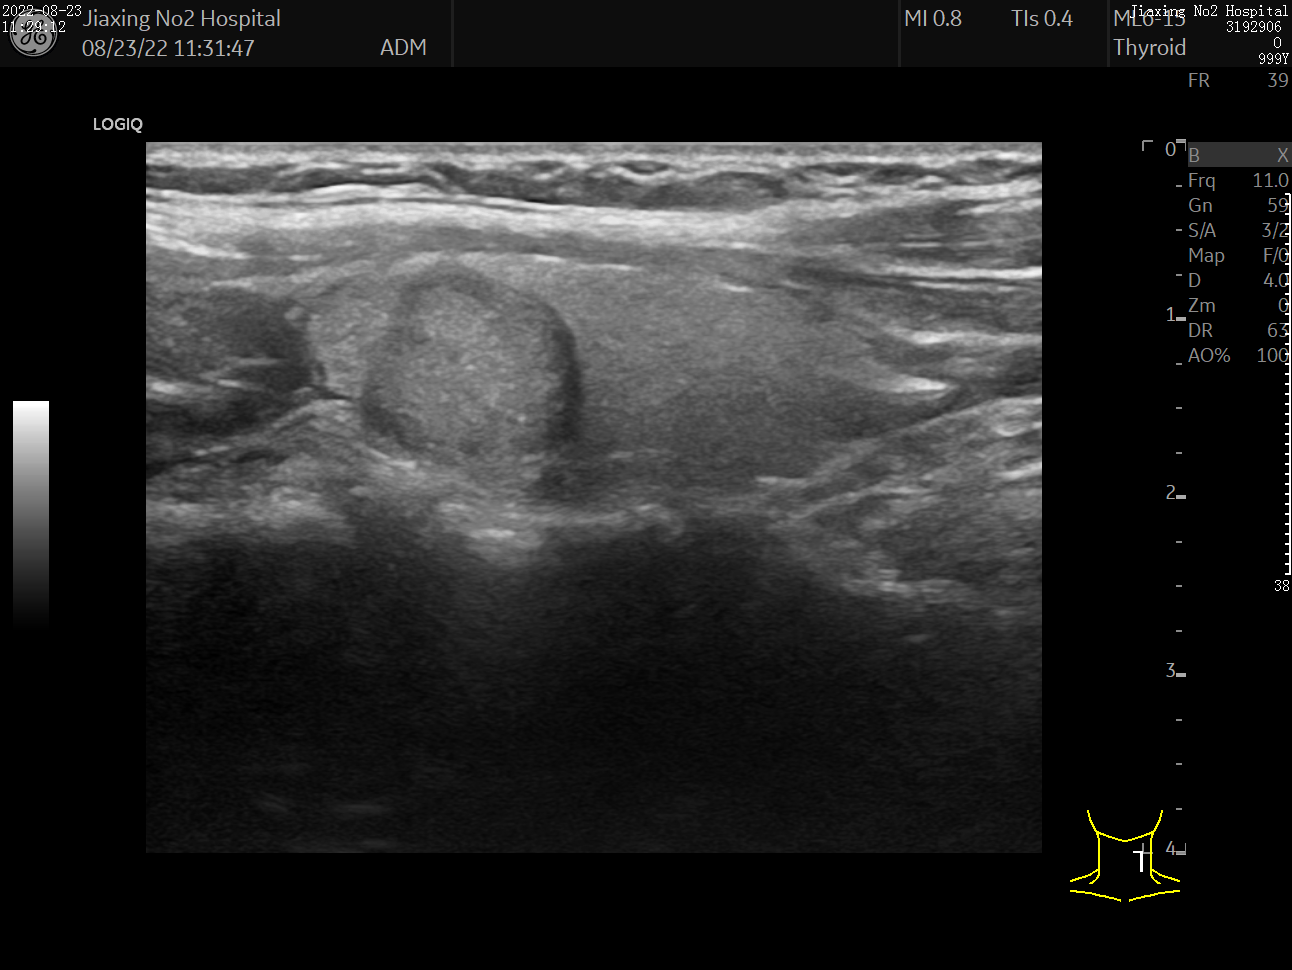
Neck ultrasound for thyroid disease.
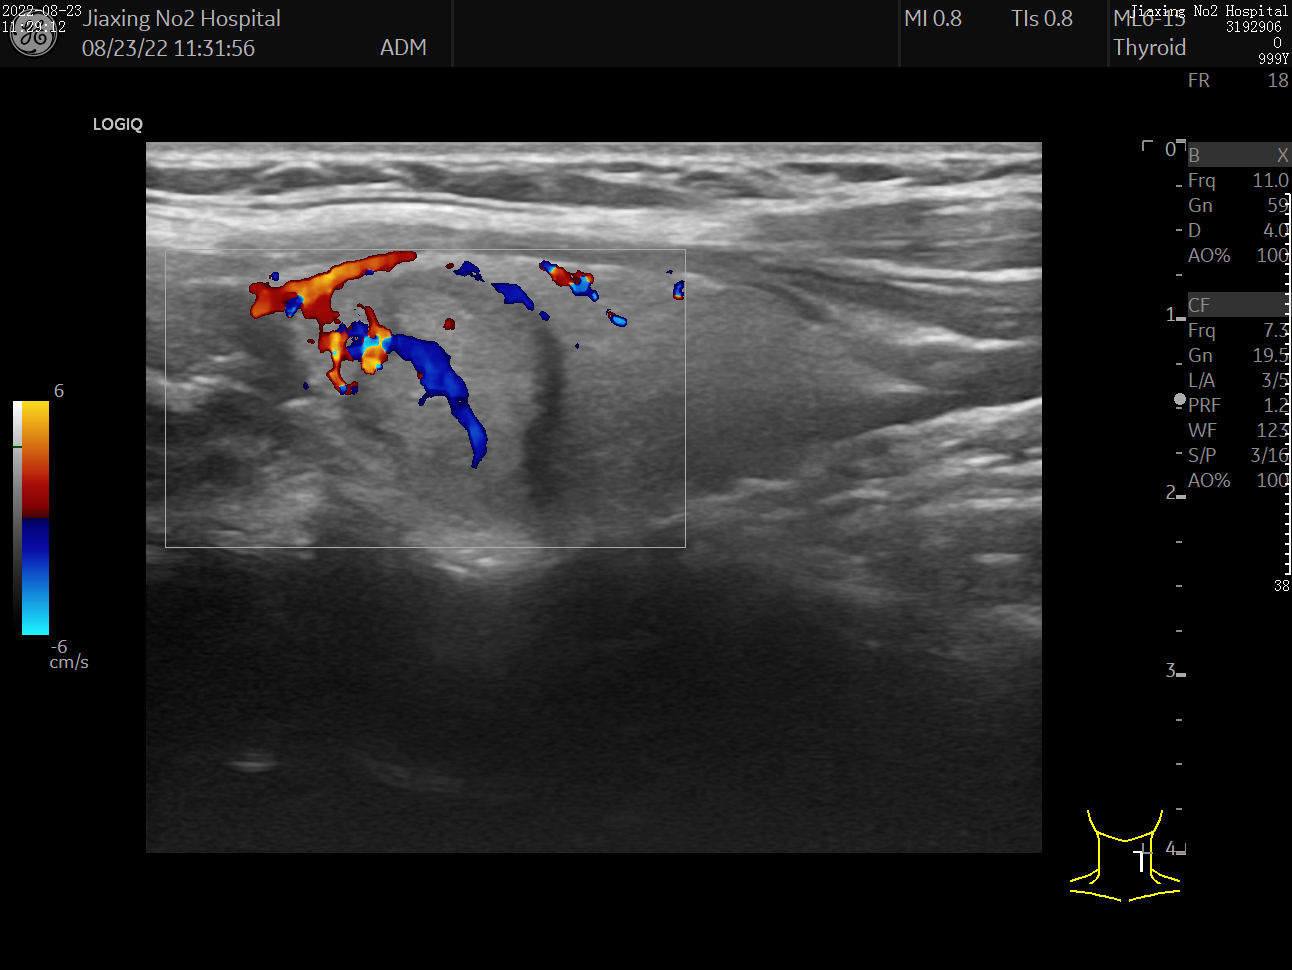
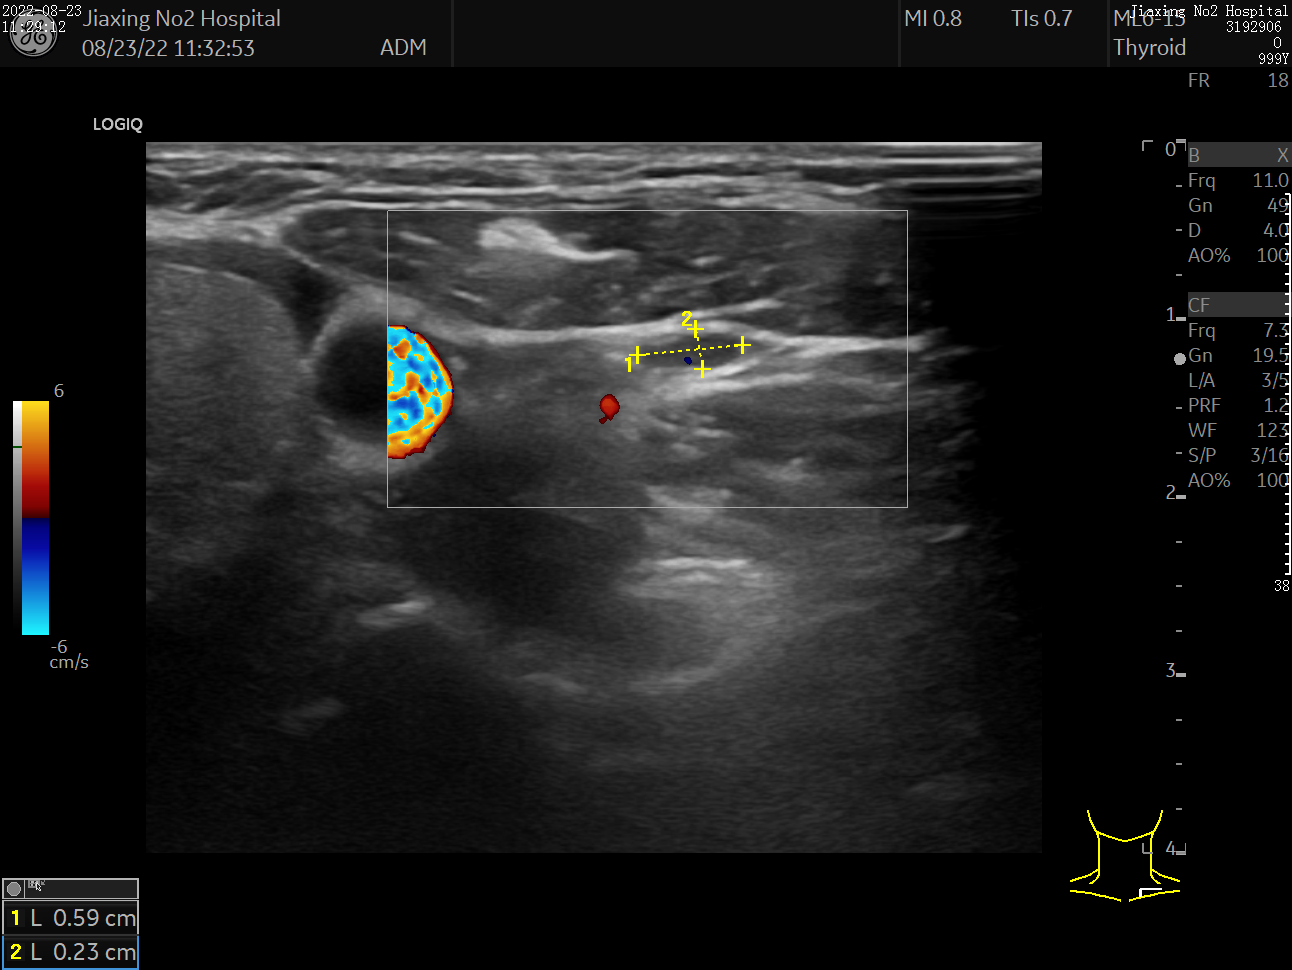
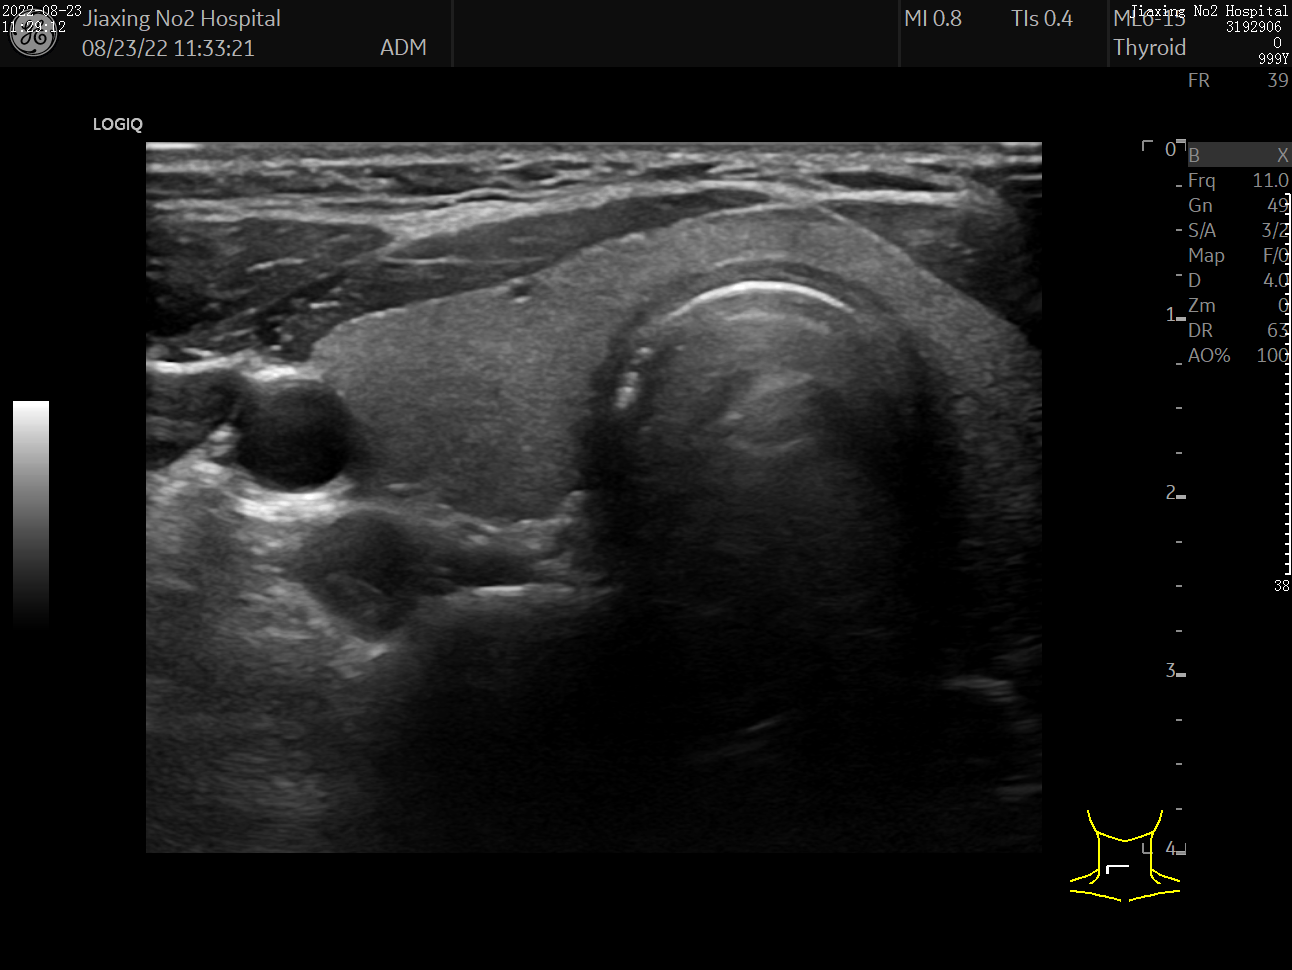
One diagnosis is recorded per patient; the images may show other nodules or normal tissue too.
{"images": [{"image": 1, "mode": "B-mode", "plane": "longitudinal", "calipers": false}, {"image": 2, "mode": "colour Doppler", "plane": "longitudinal", "calipers": false}, {"image": 3, "mode": "colour Doppler", "plane": null, "calipers": true}, {"image": 4, "mode": "B-mode", "plane": "transverse", "calipers": false}], "surgical_pathology": "malignant"}